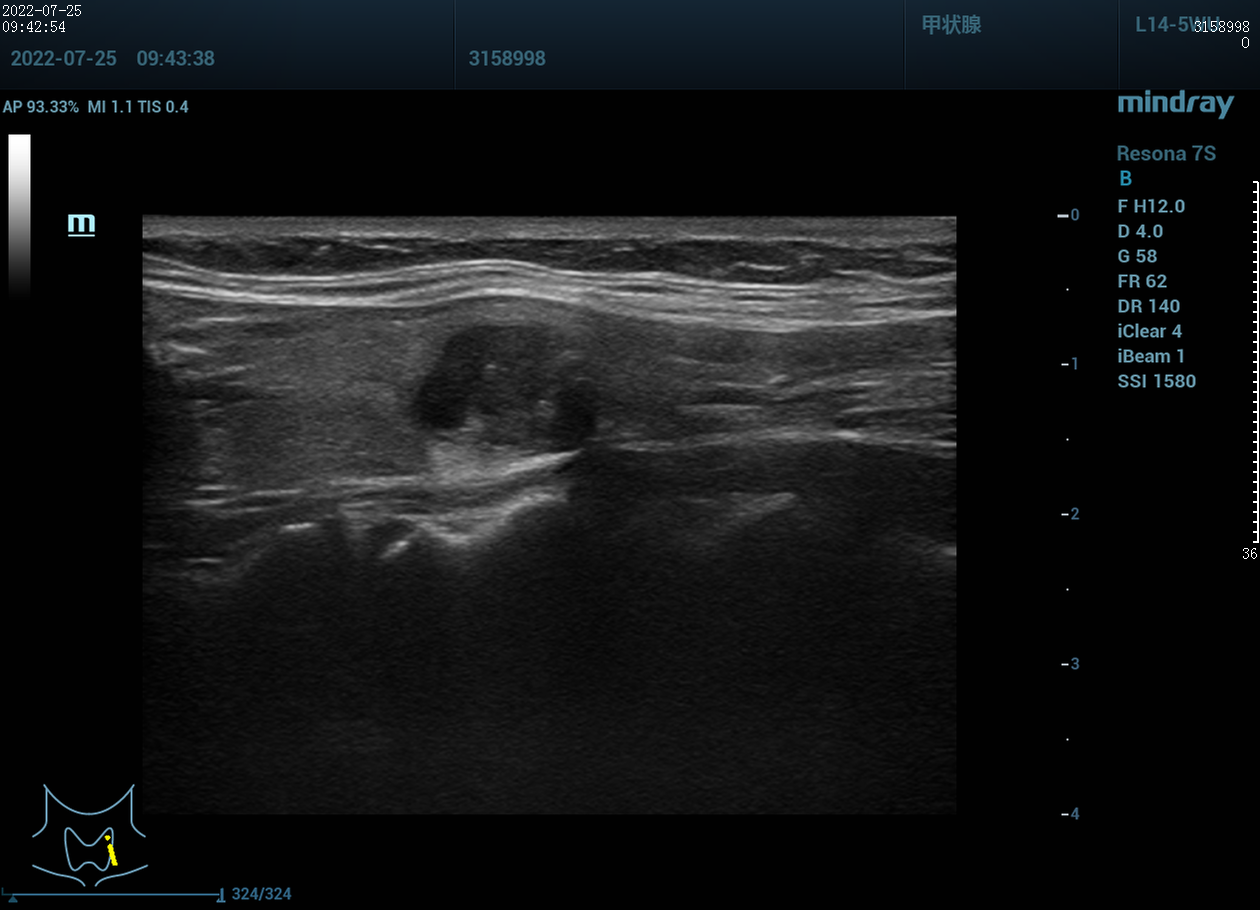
Neck ultrasound for thyroid disease.
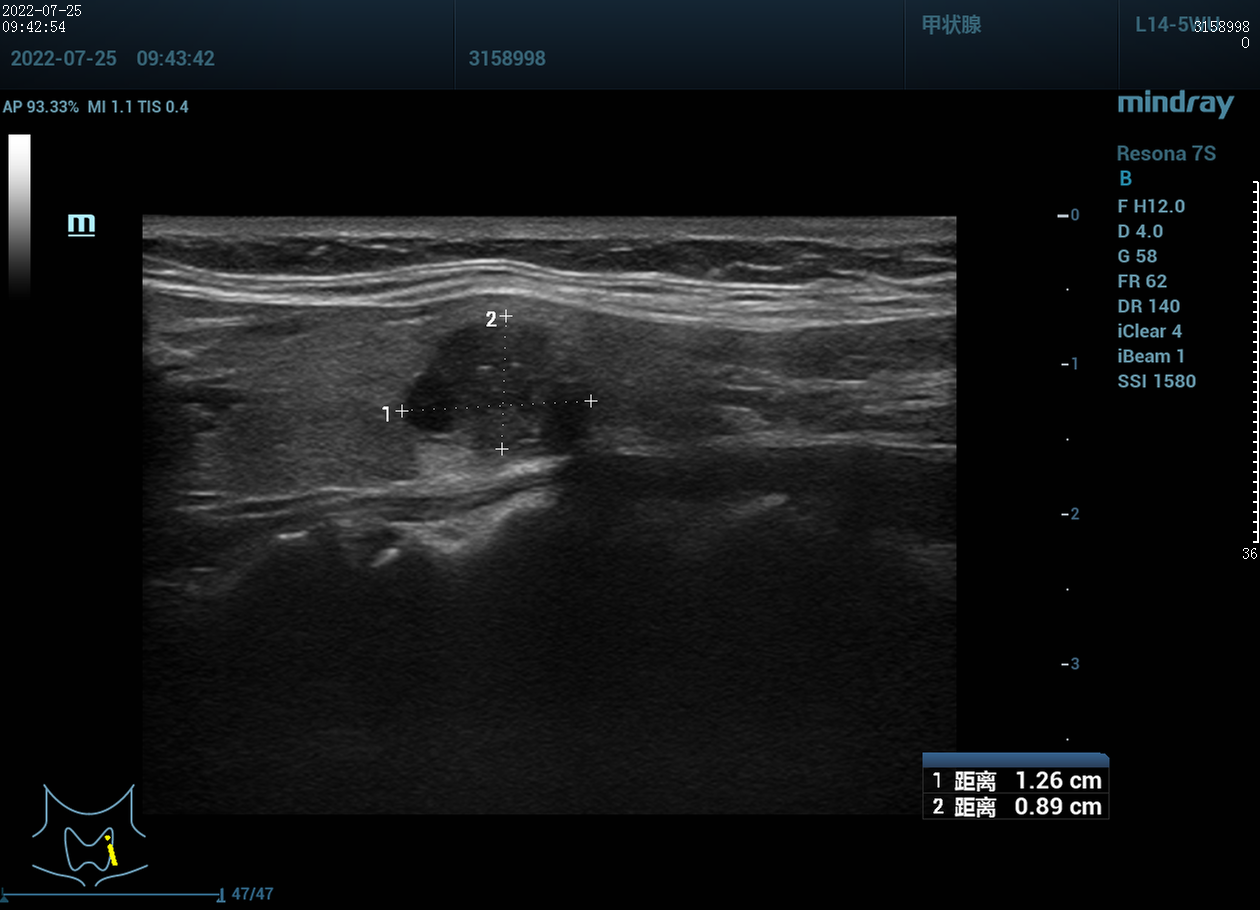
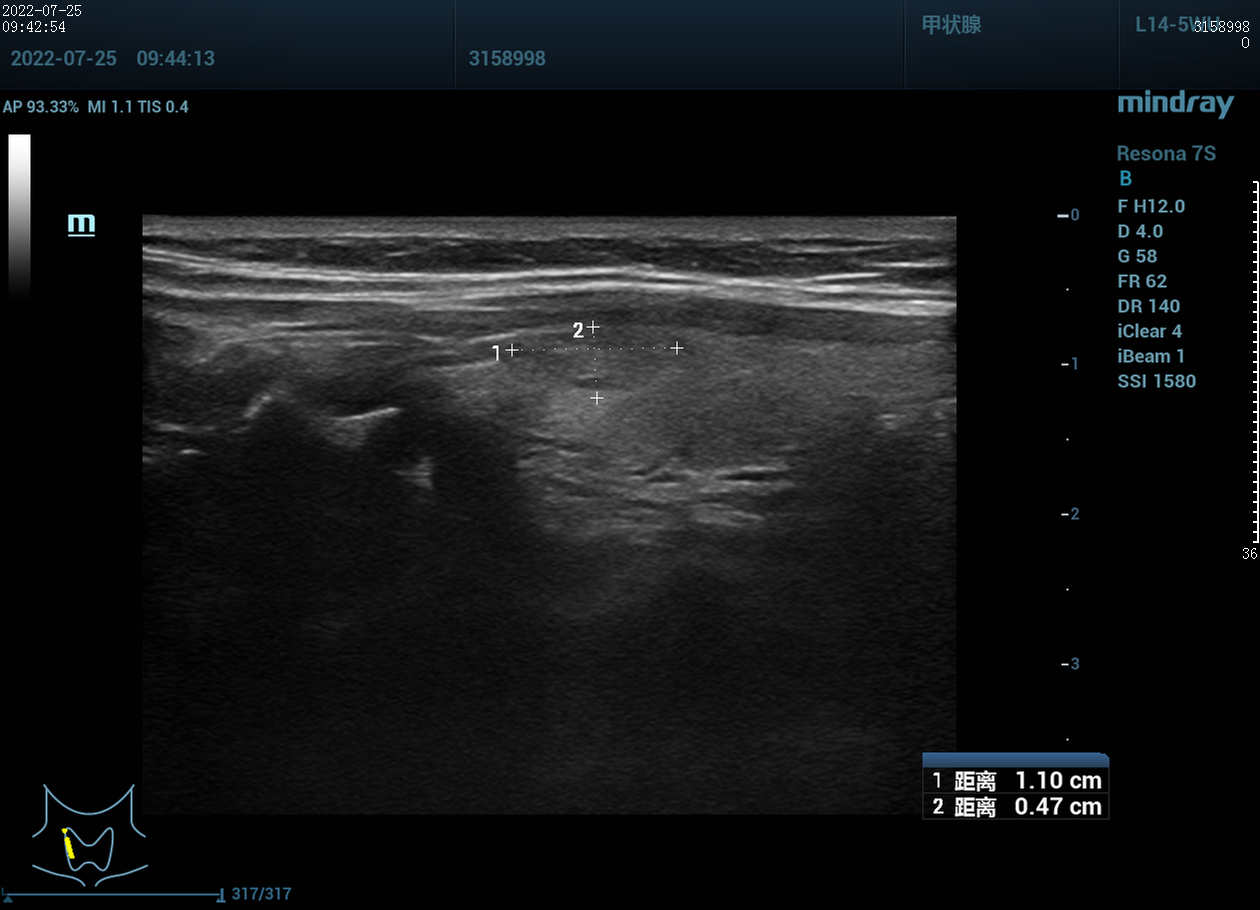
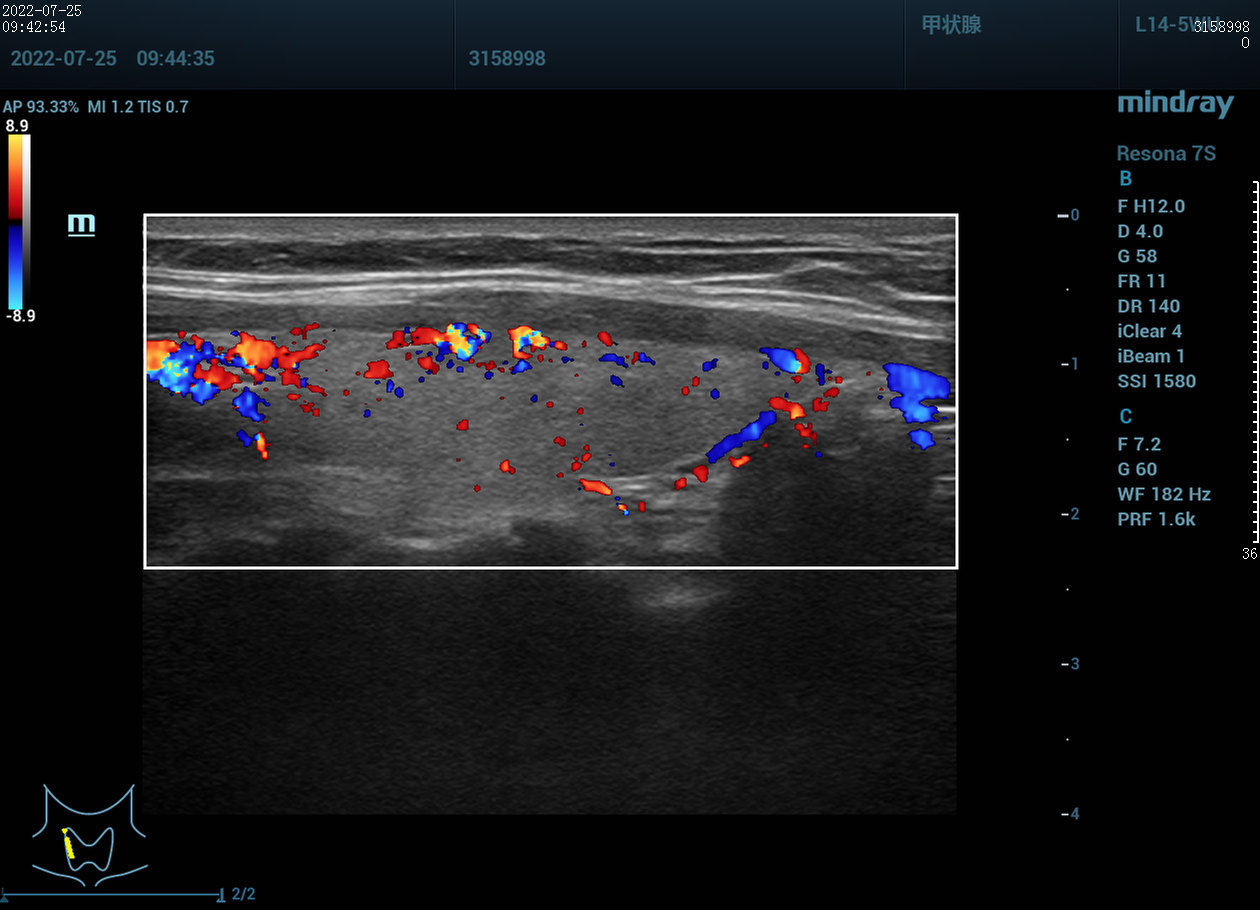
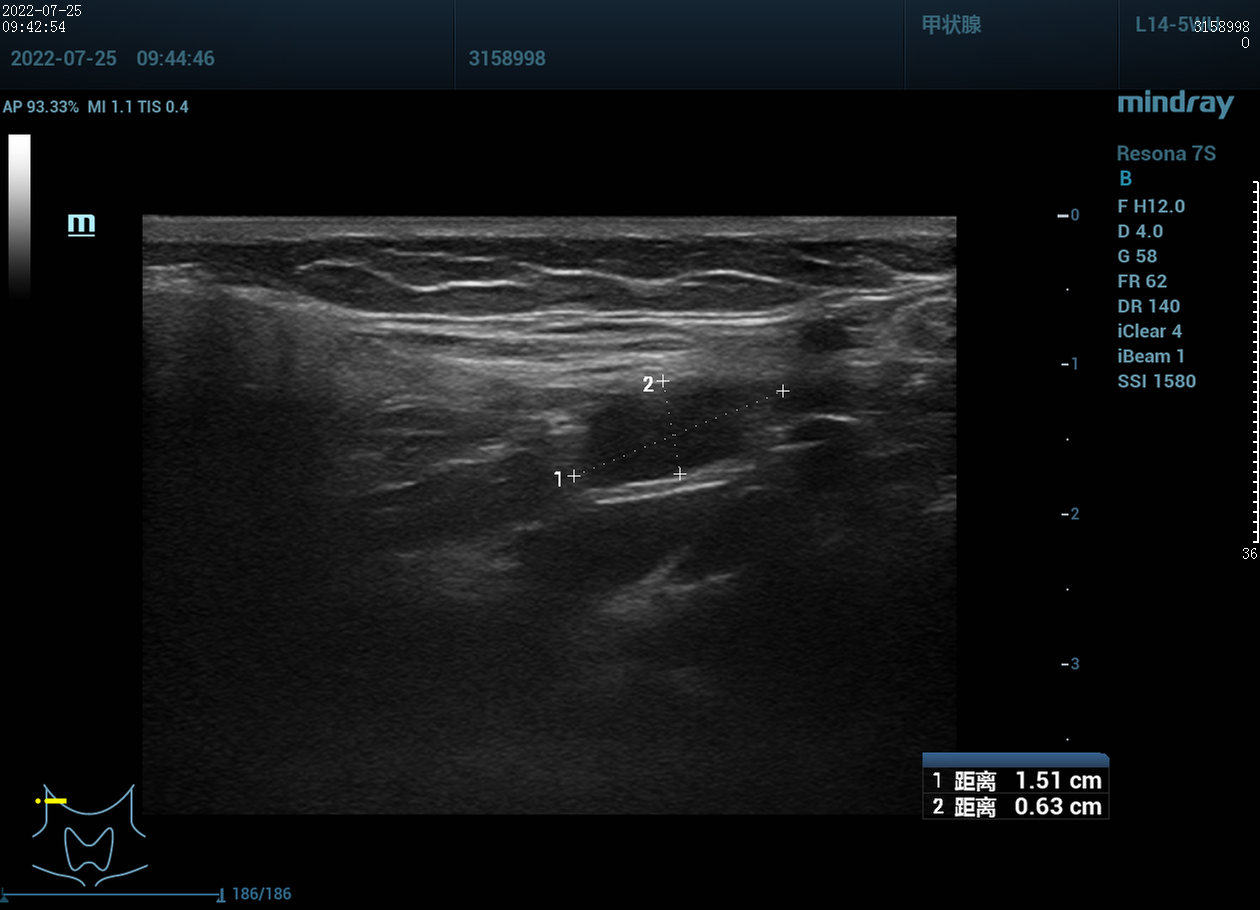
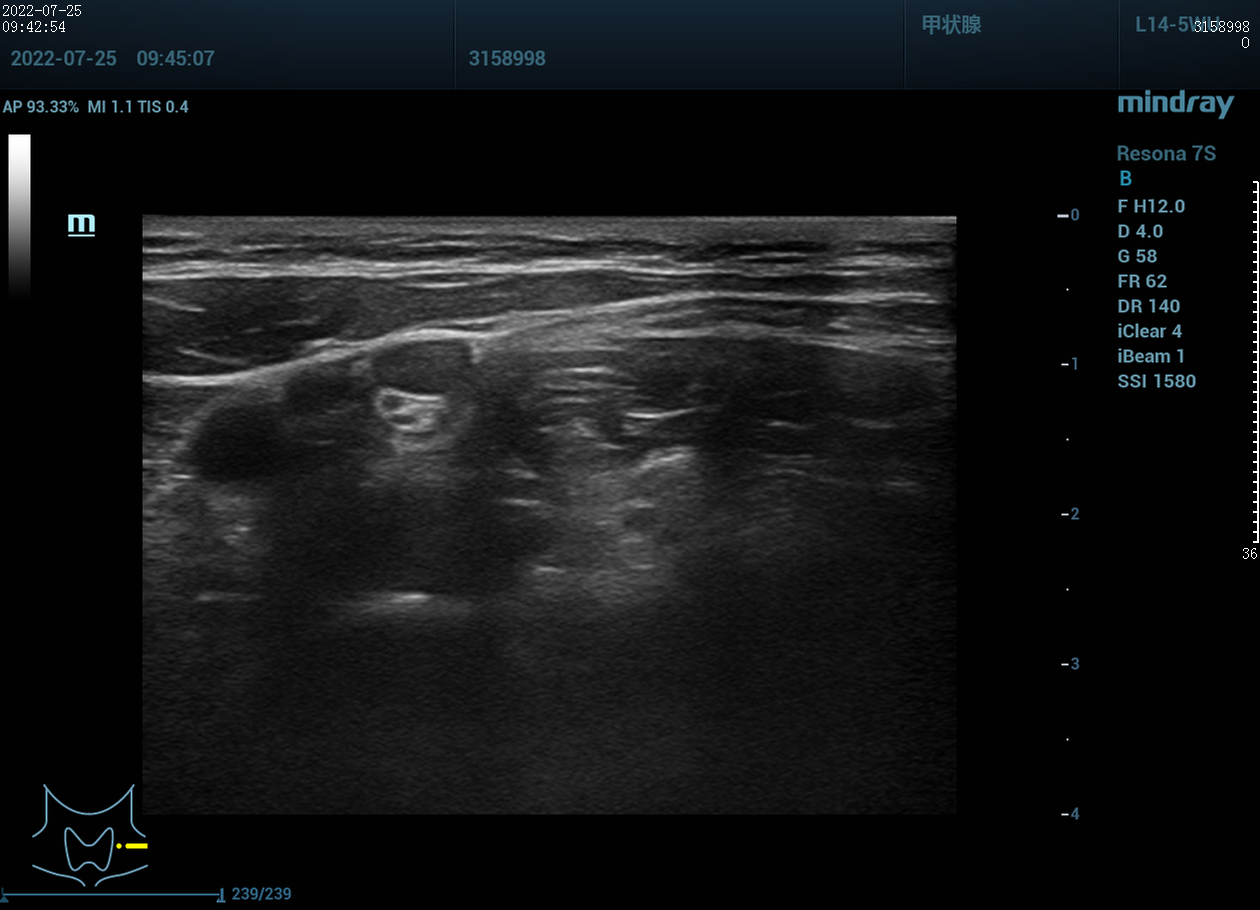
Grey-scale: images 1, 2, 3, 5 and 6. Colour Doppler: image 4. Longitudinal: image 4. Calipers are placed on images 2, 3 and 5.
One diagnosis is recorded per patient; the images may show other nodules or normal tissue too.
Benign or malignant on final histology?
Malignant.